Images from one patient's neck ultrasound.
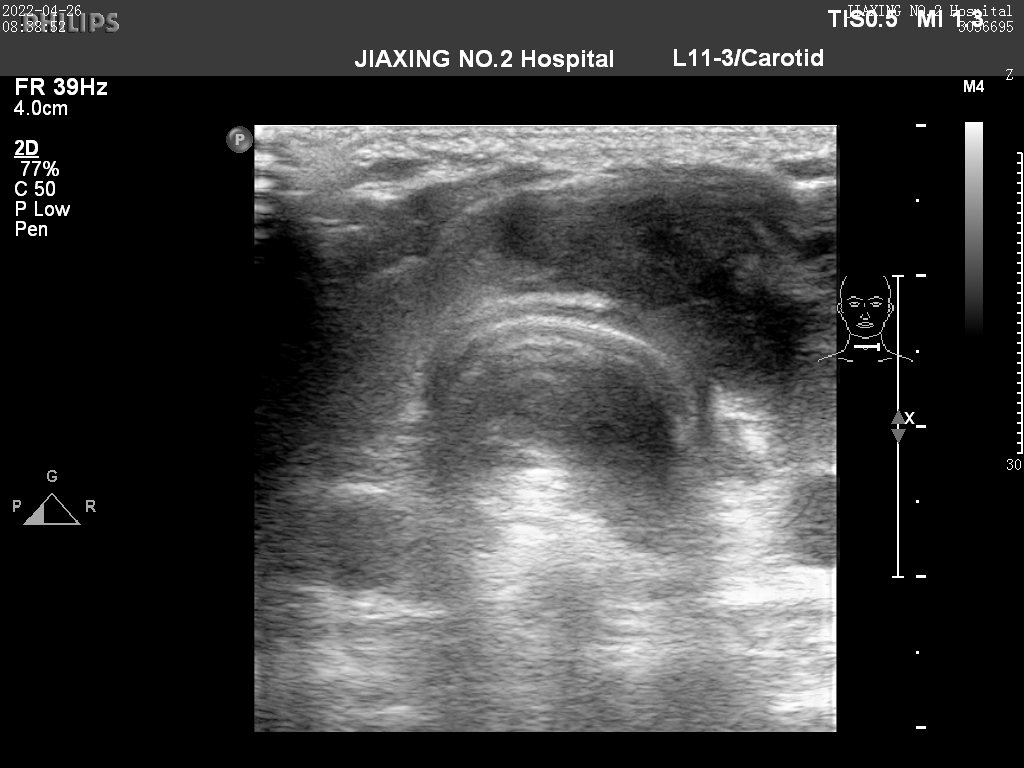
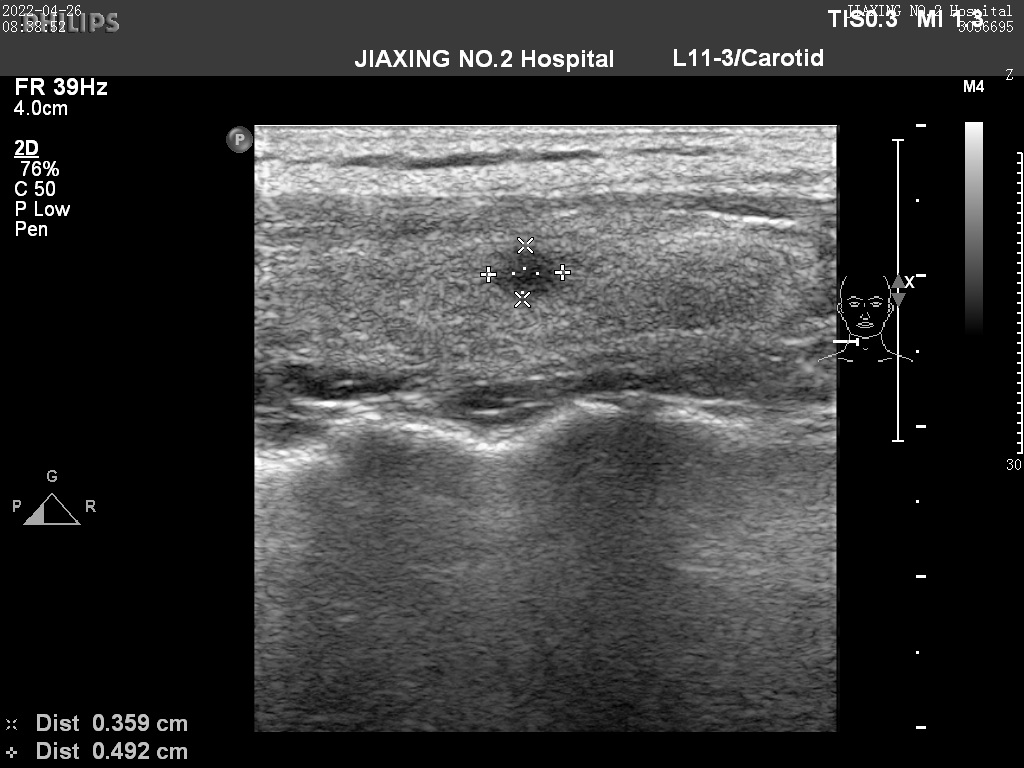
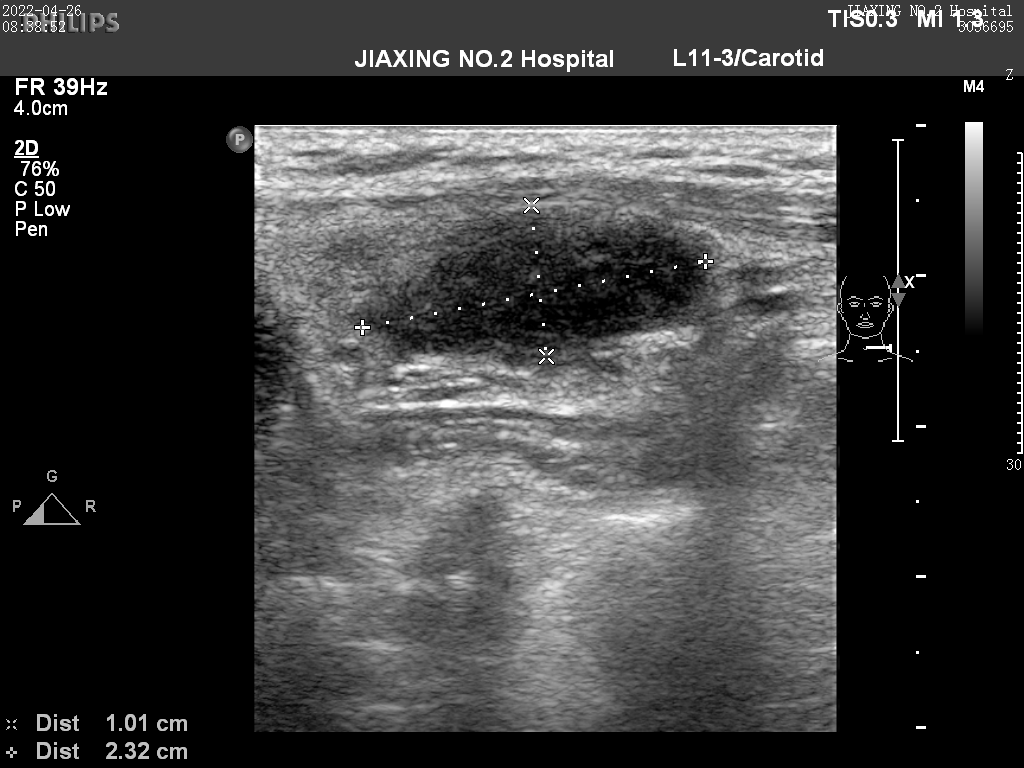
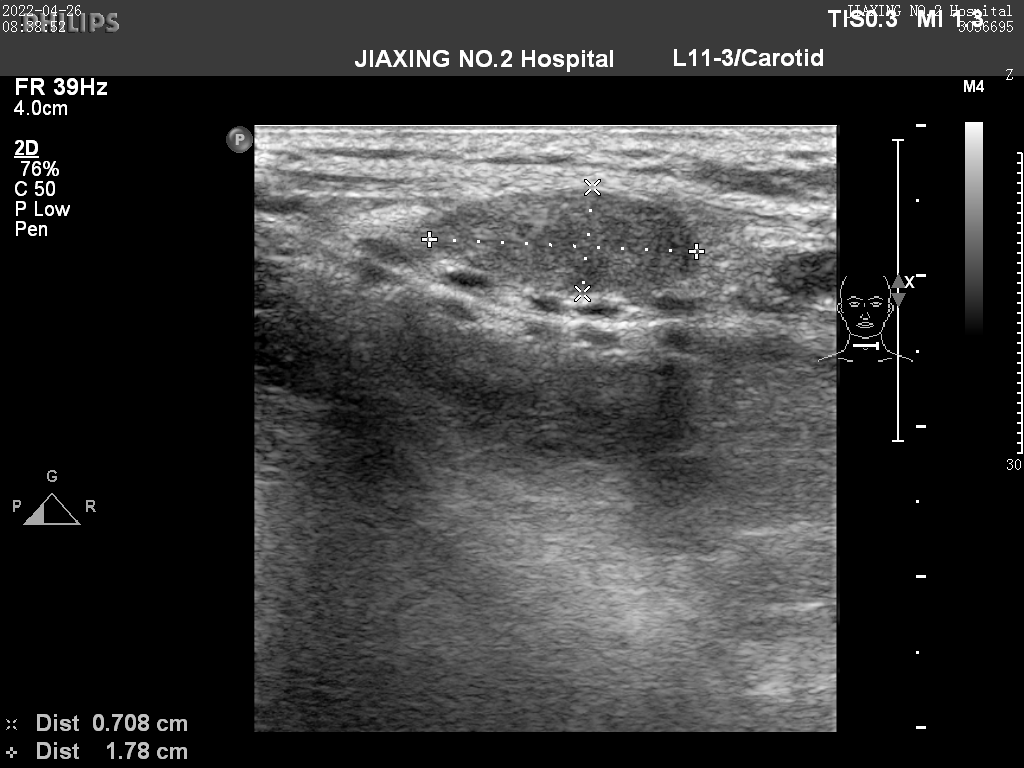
Grey-scale: all images. Longitudinal: image 2. Calipers are placed on images 2, 3 and 4.
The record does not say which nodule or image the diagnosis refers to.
Histology (surgical specimen): benign.